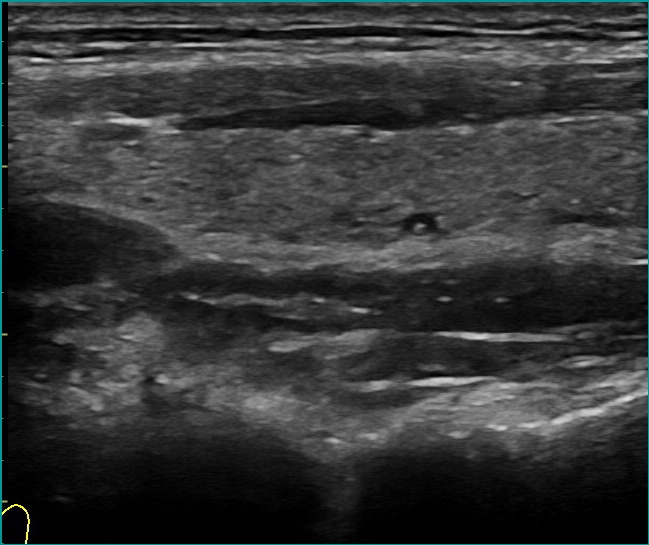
Ultrasound of the thyroid and neck.
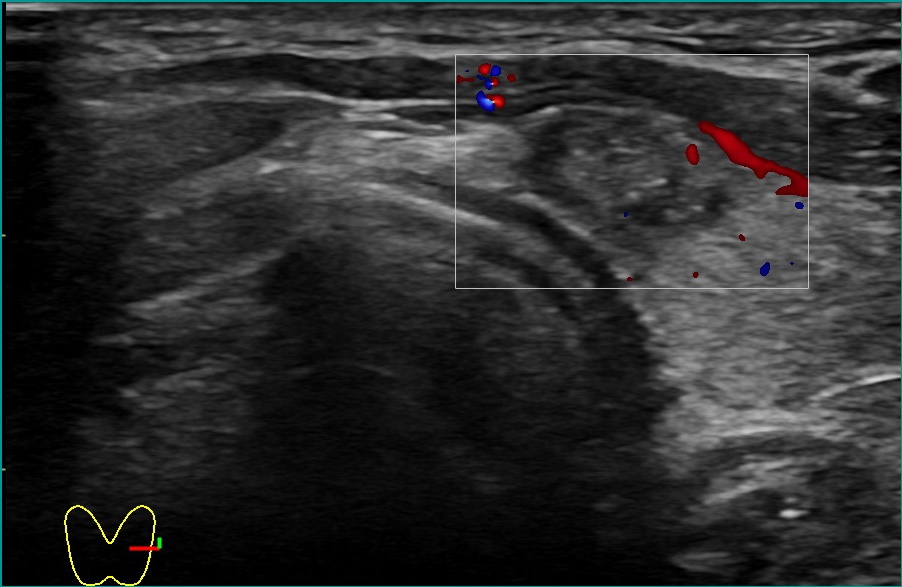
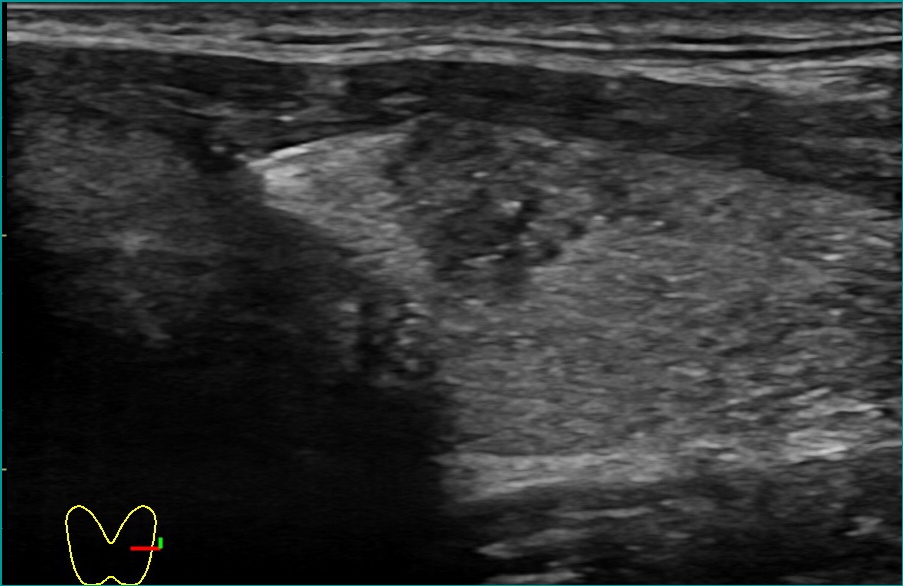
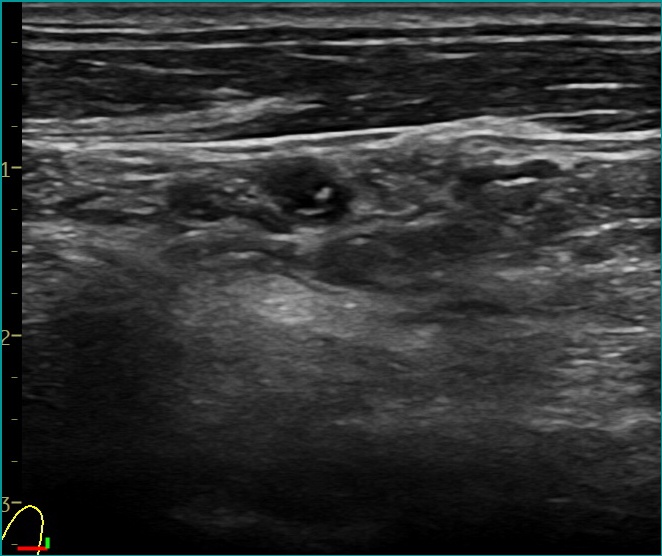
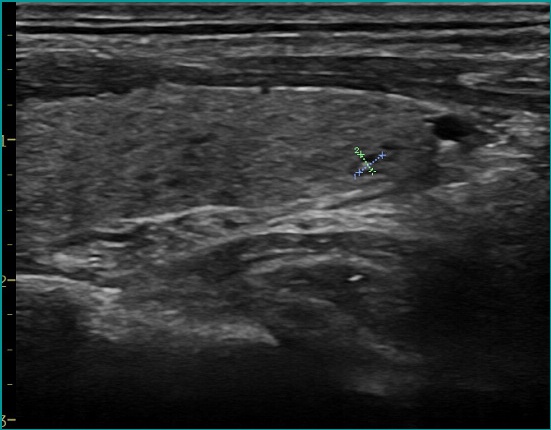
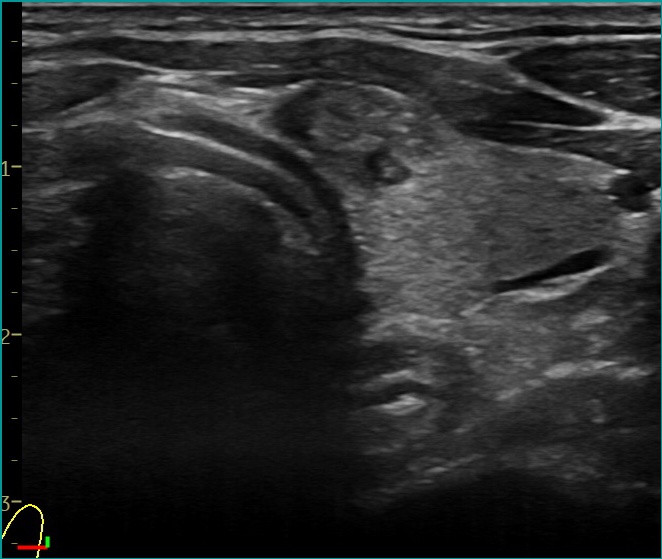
B-mode: images 1, 3, 4, 5 and 6. Colour Doppler: image 2. Transverse: images 2, 3 and 6. Longitudinal: images 1 and 5. Calipers on image 5.
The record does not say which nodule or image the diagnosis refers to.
Pathology outcome: malignant.